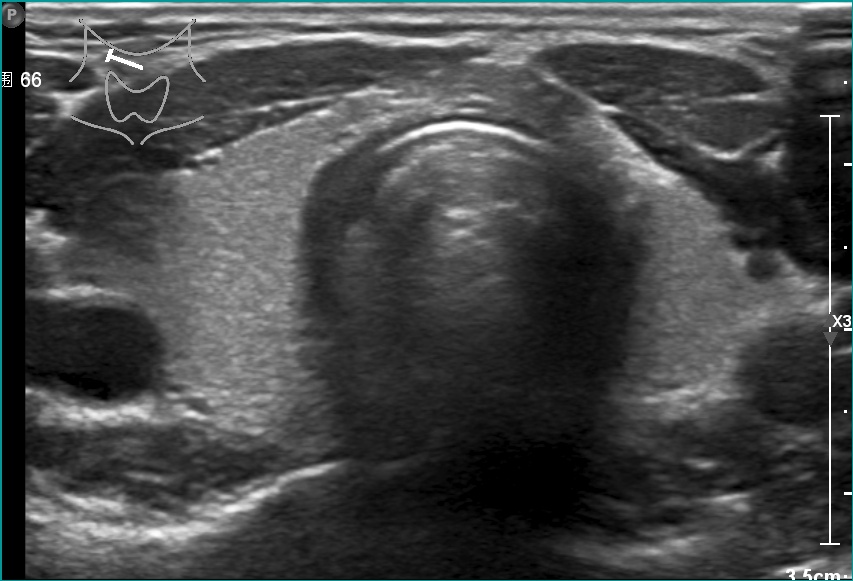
Thyroid sonography.
Image 1: Grey-scale, transverse.
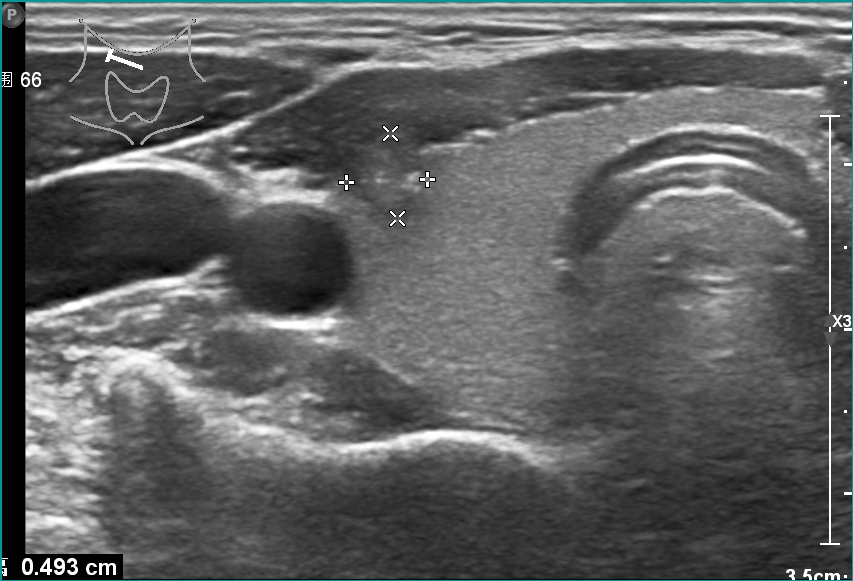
Image 2: Grey-scale, transverse, calipers placed.
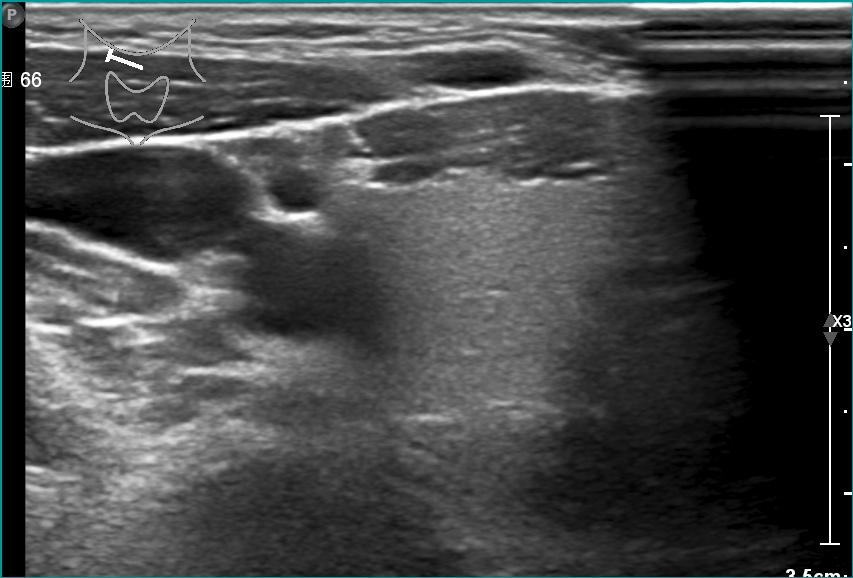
Image 3: Grey-scale.
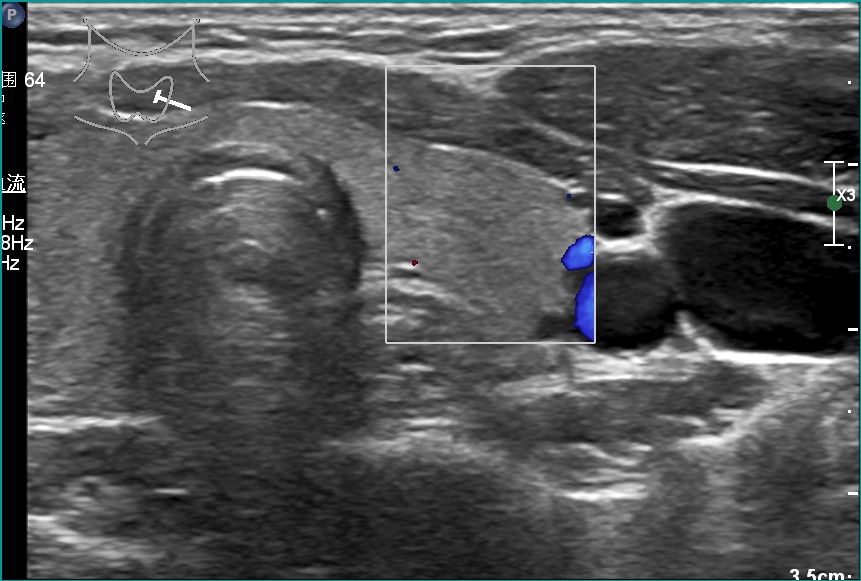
Image 4: Doppler mode, transverse.
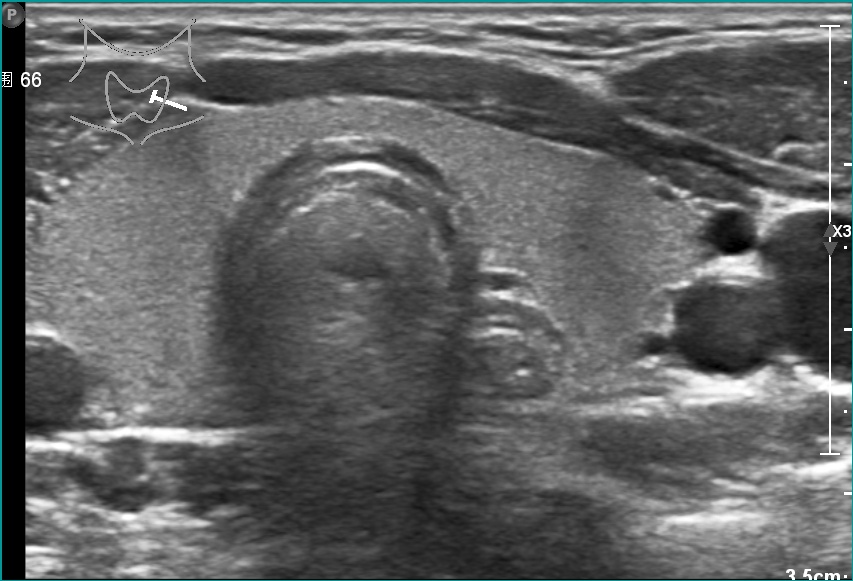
Image 5: Grey-scale, transverse.
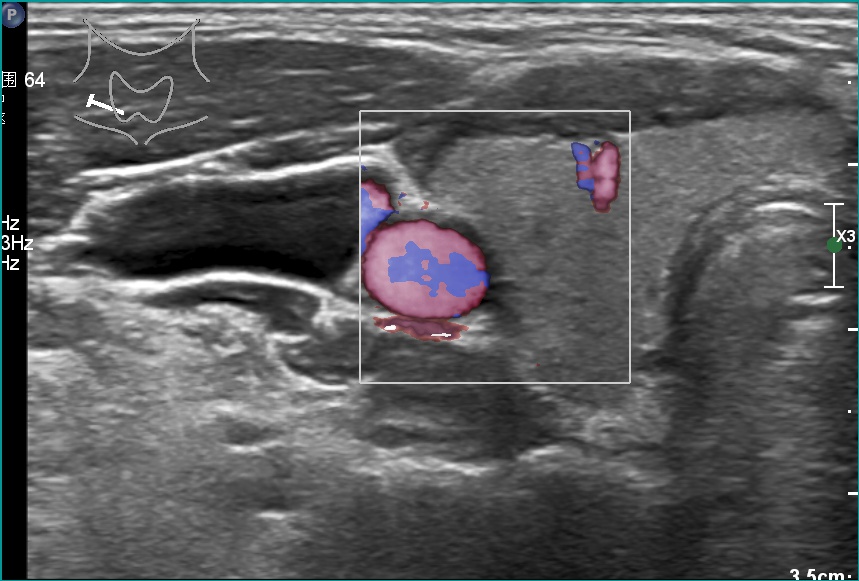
Image 6: Doppler mode.
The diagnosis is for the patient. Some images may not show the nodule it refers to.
Surgical histology: malignant.